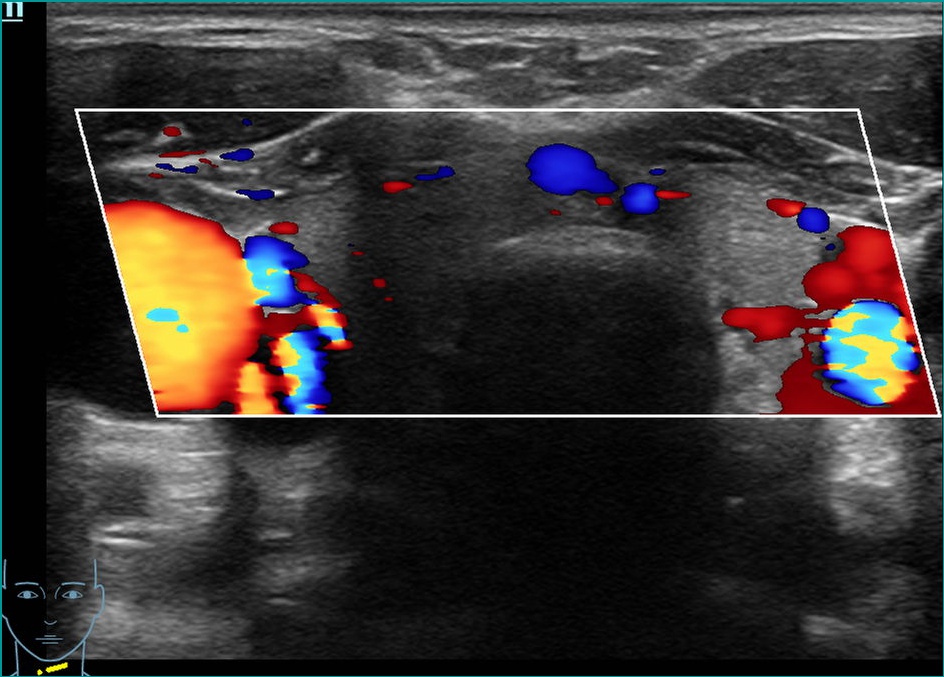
Neck ultrasound for thyroid disease.
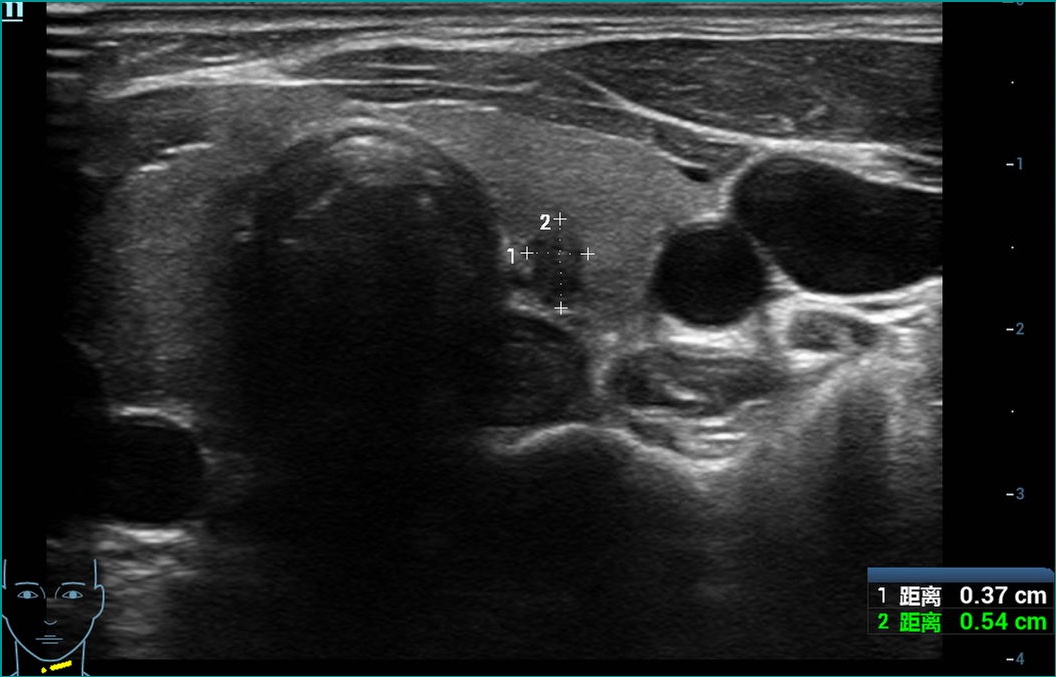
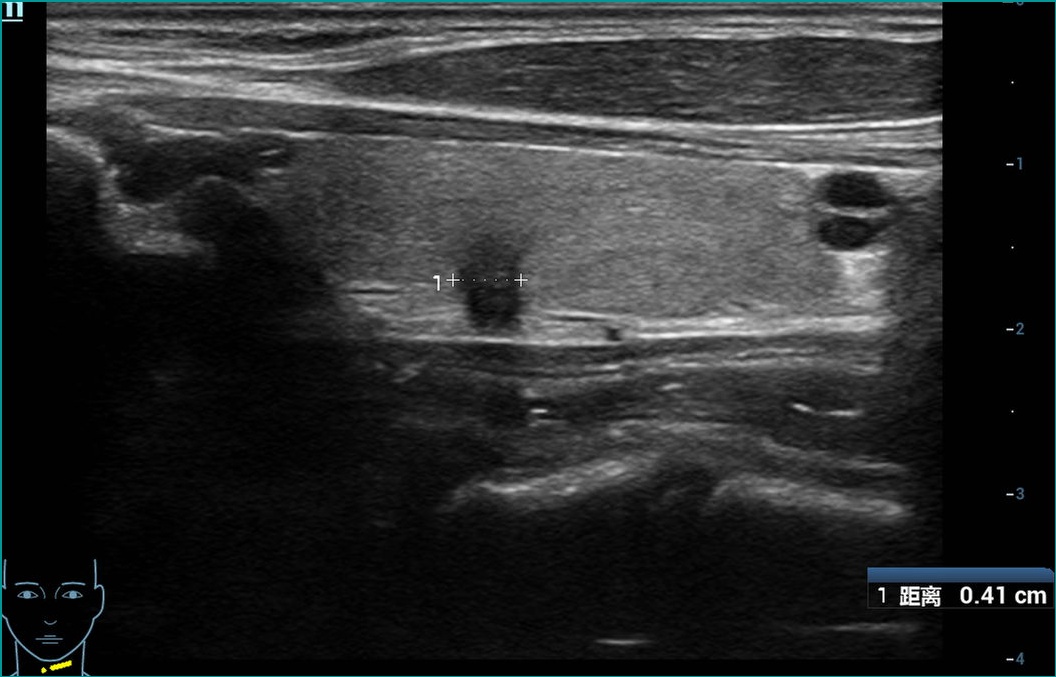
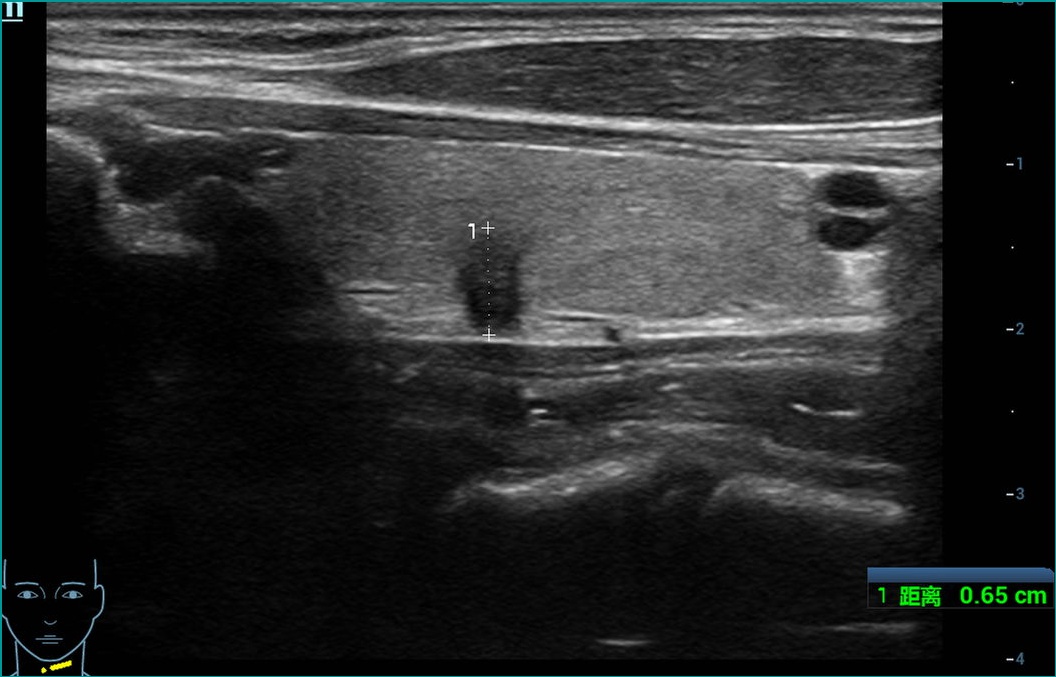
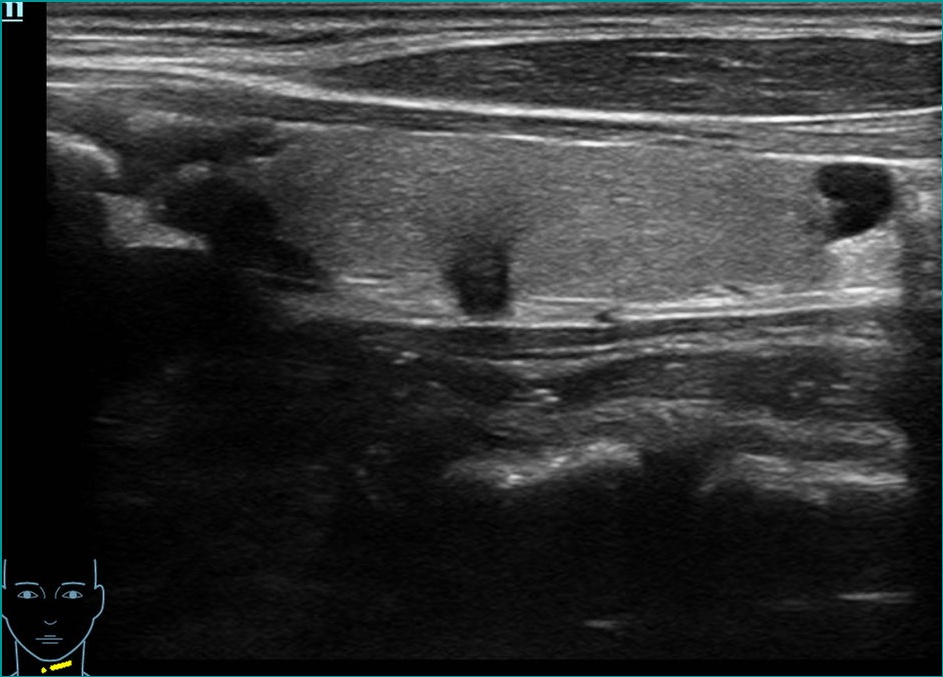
B-mode: images 2, 3, 4 and 5. Colour flow Doppler: image 1. Transverse: images 1 and 2. Longitudinal: images 3 and 4. Calipers are placed on images 2, 3 and 4.
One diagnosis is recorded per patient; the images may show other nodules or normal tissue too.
Postoperative pathology: malignant.